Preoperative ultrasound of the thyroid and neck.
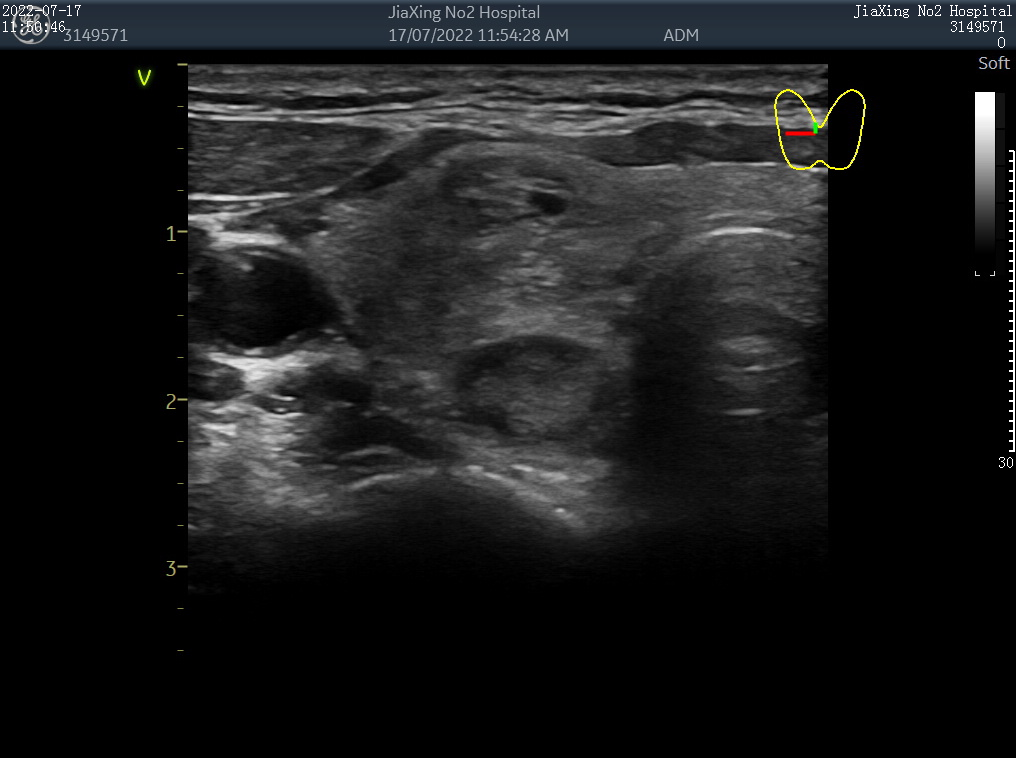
Image 1: B-mode, transverse.
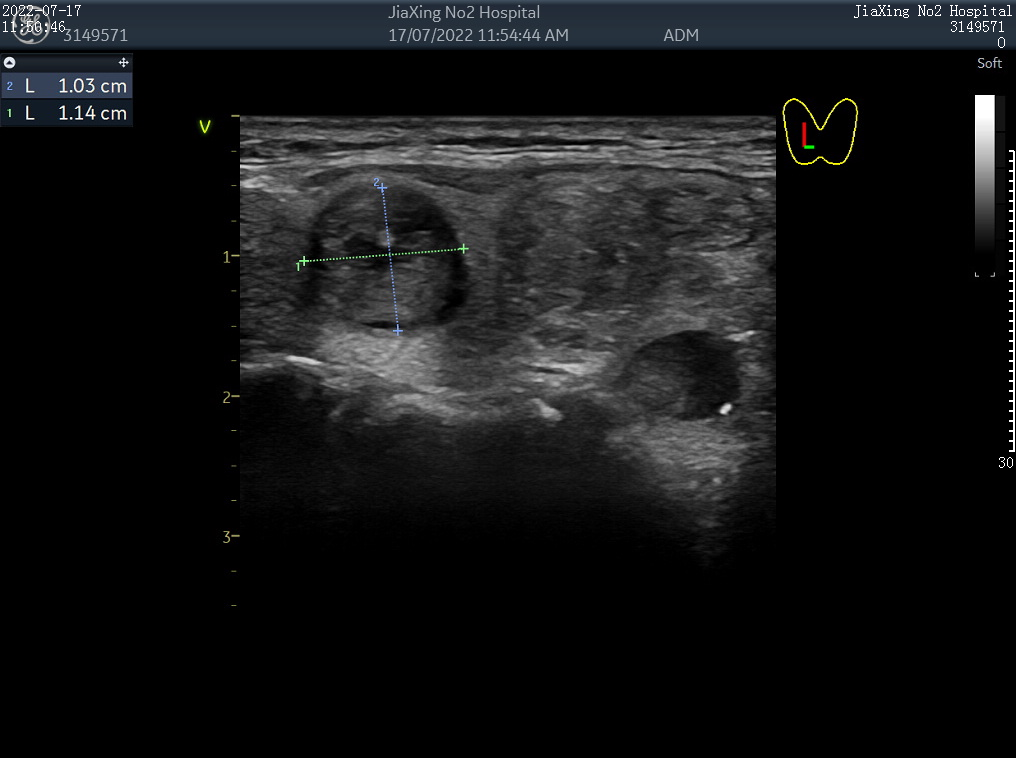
Image 2: B-mode, with calipers.
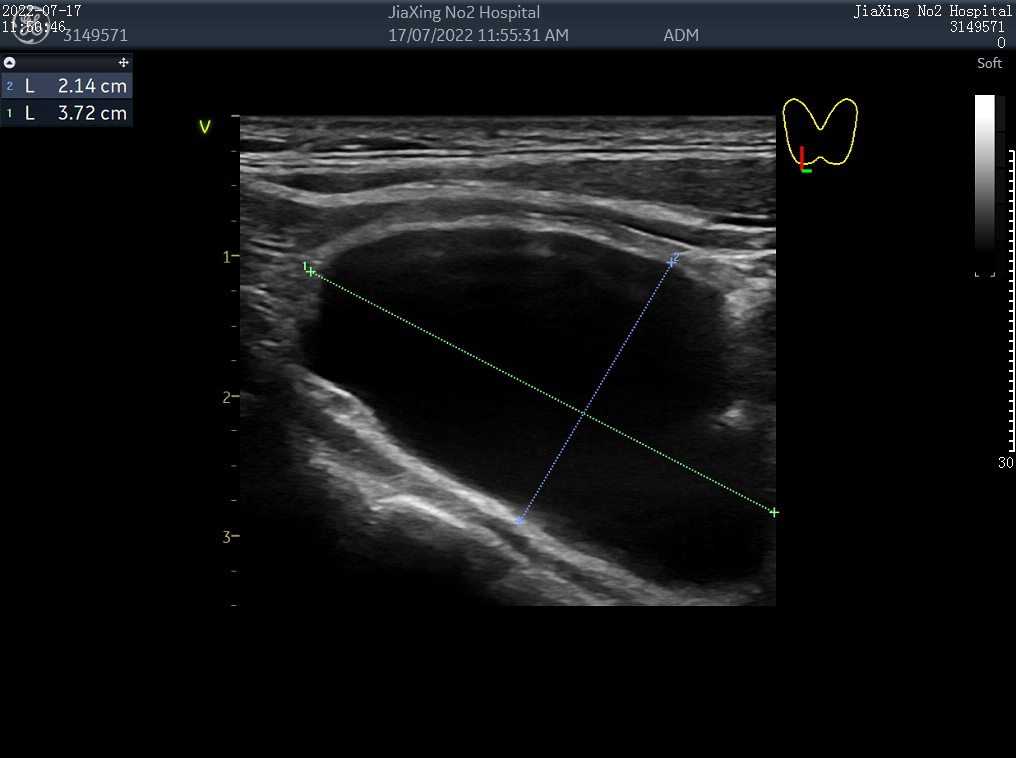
Image 3: B-mode, with calipers.
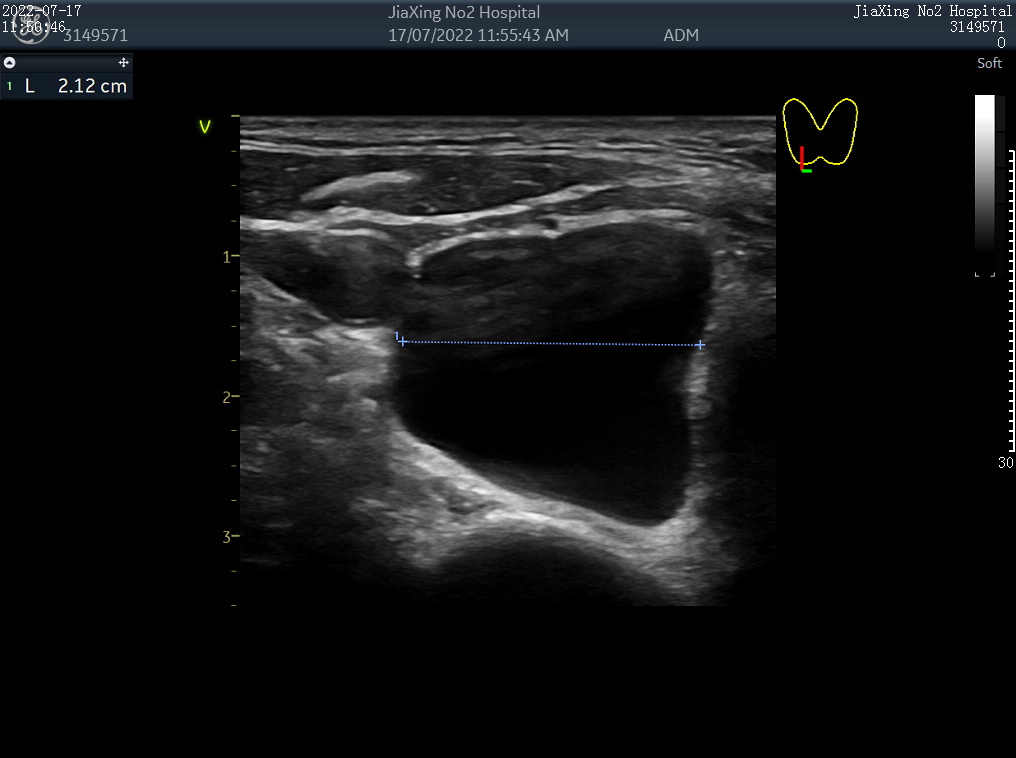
Image 4: B-mode, with calipers.
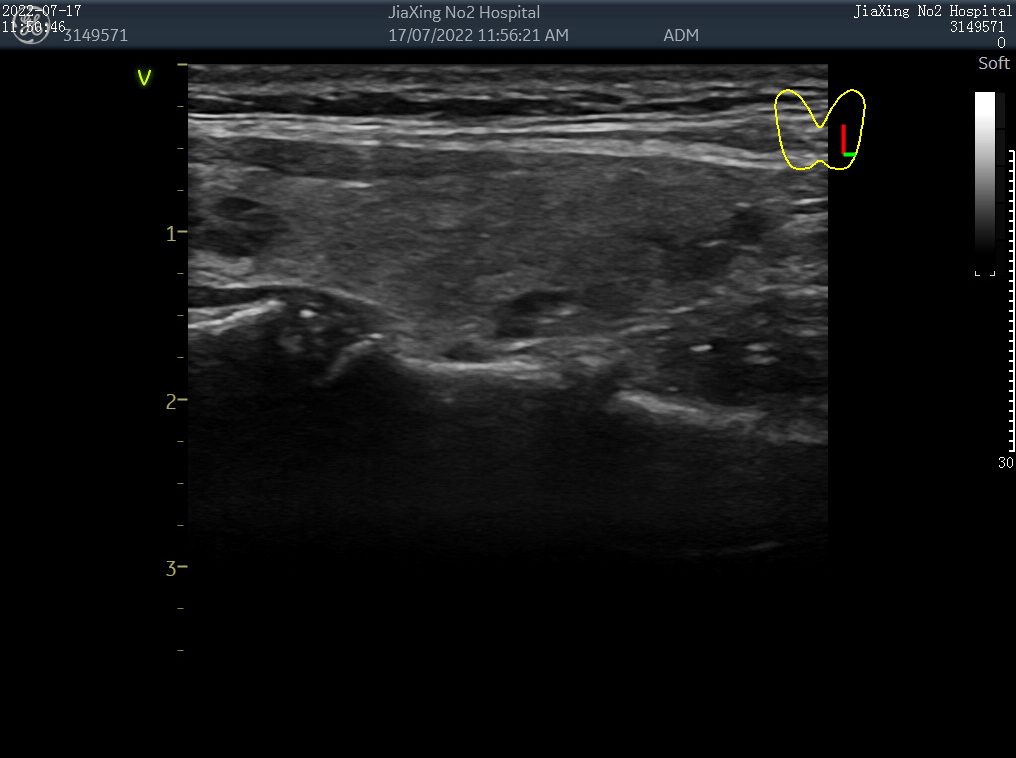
Image 5: B-mode, longitudinal.
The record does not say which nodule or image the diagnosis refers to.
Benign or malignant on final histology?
The patient had thyroid surgery, and histology showed benign disease.